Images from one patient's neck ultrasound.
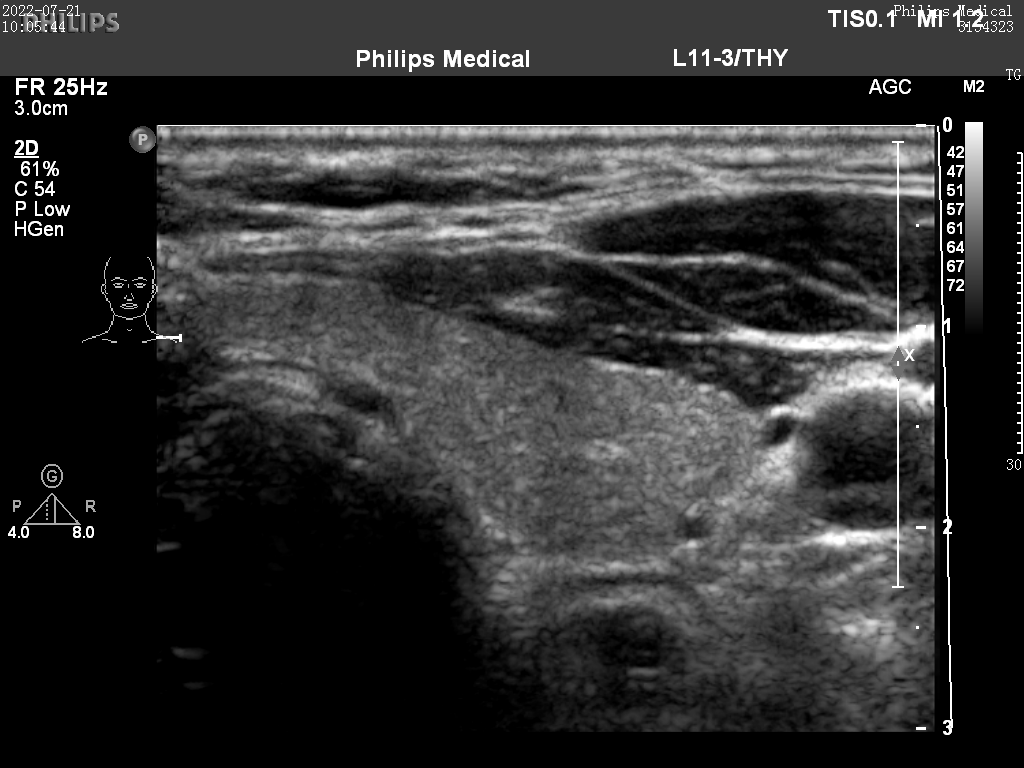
Image 1: Grey-scale, transverse.
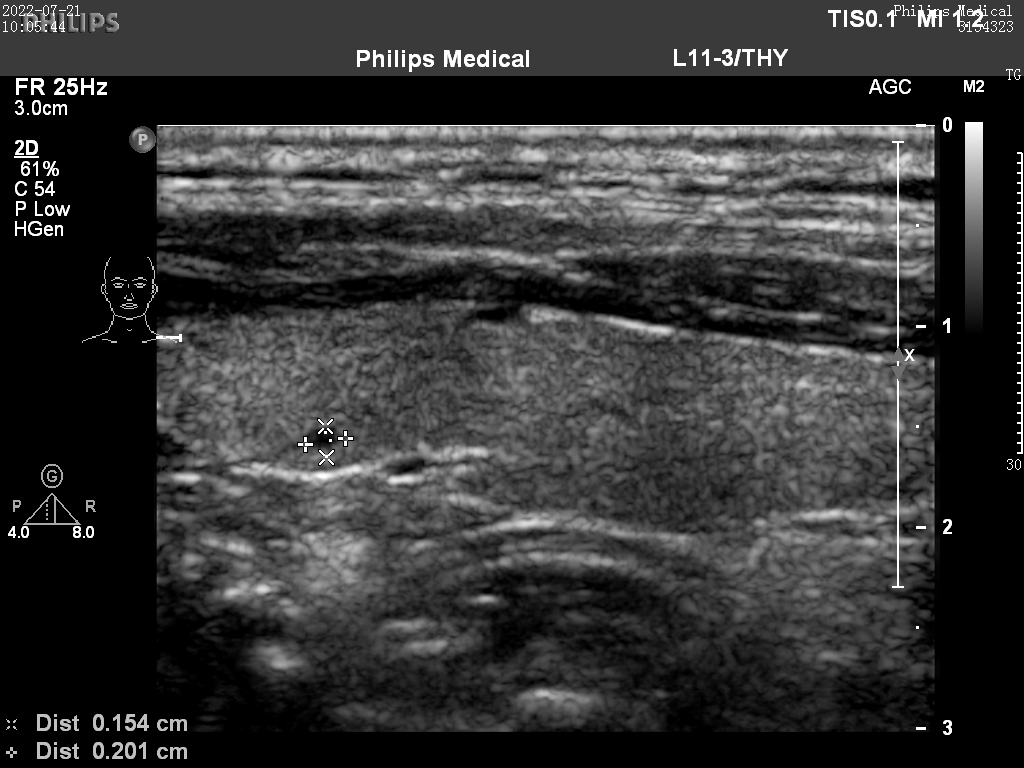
Image 2: Grey-scale, with calipers.
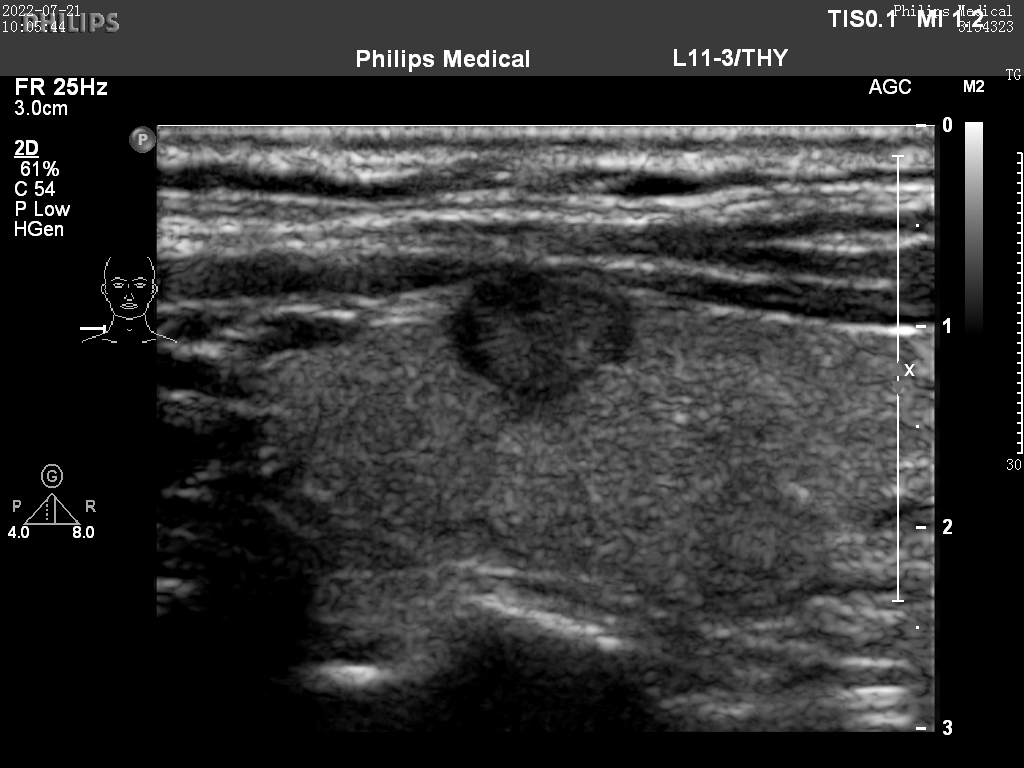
Image 3: Grey-scale, transverse.
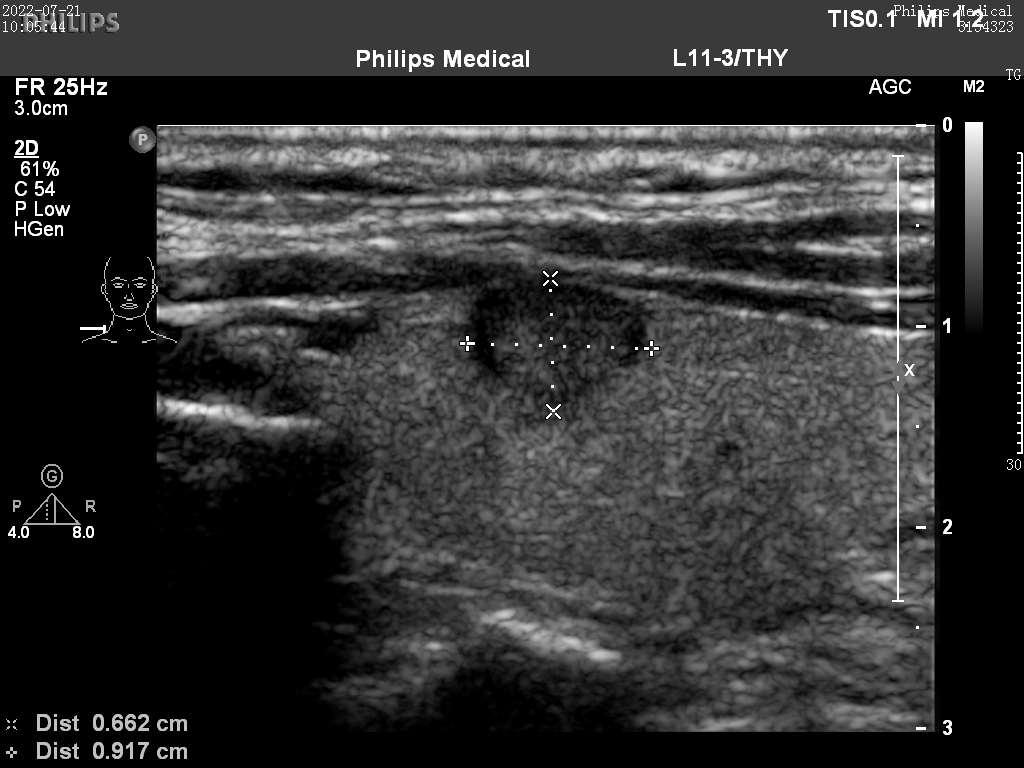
Image 4: Grey-scale, with calipers.
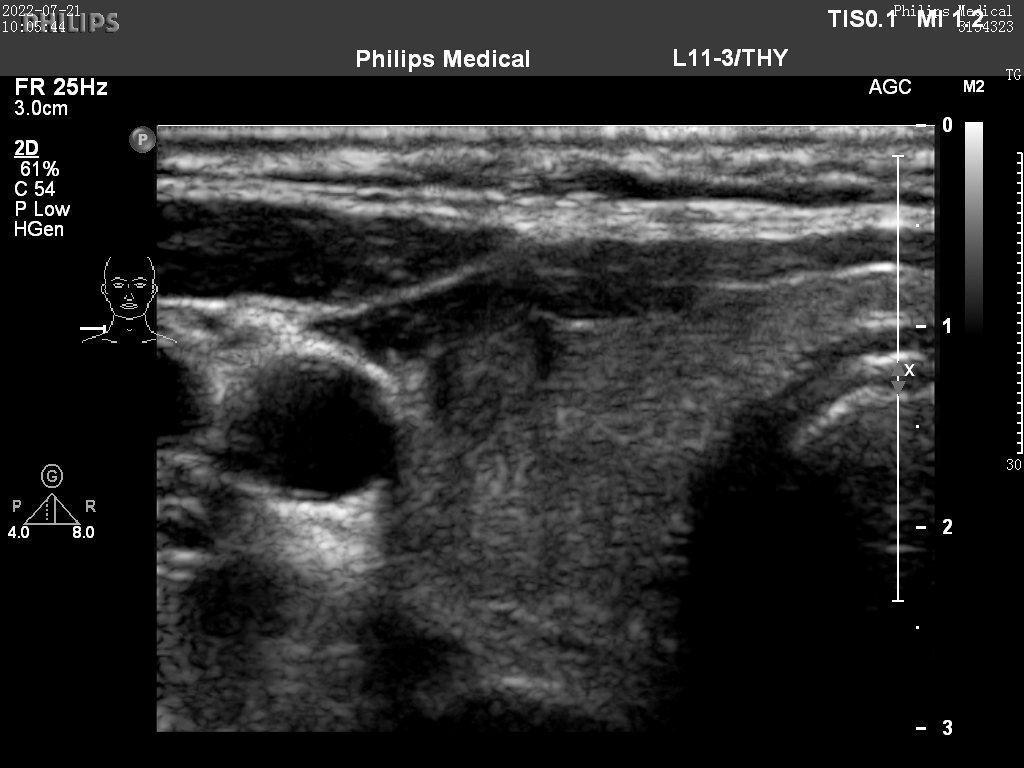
Image 5: Grey-scale, transverse.
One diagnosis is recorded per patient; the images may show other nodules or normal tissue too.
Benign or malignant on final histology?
Pathology after thyroid surgery: malignant.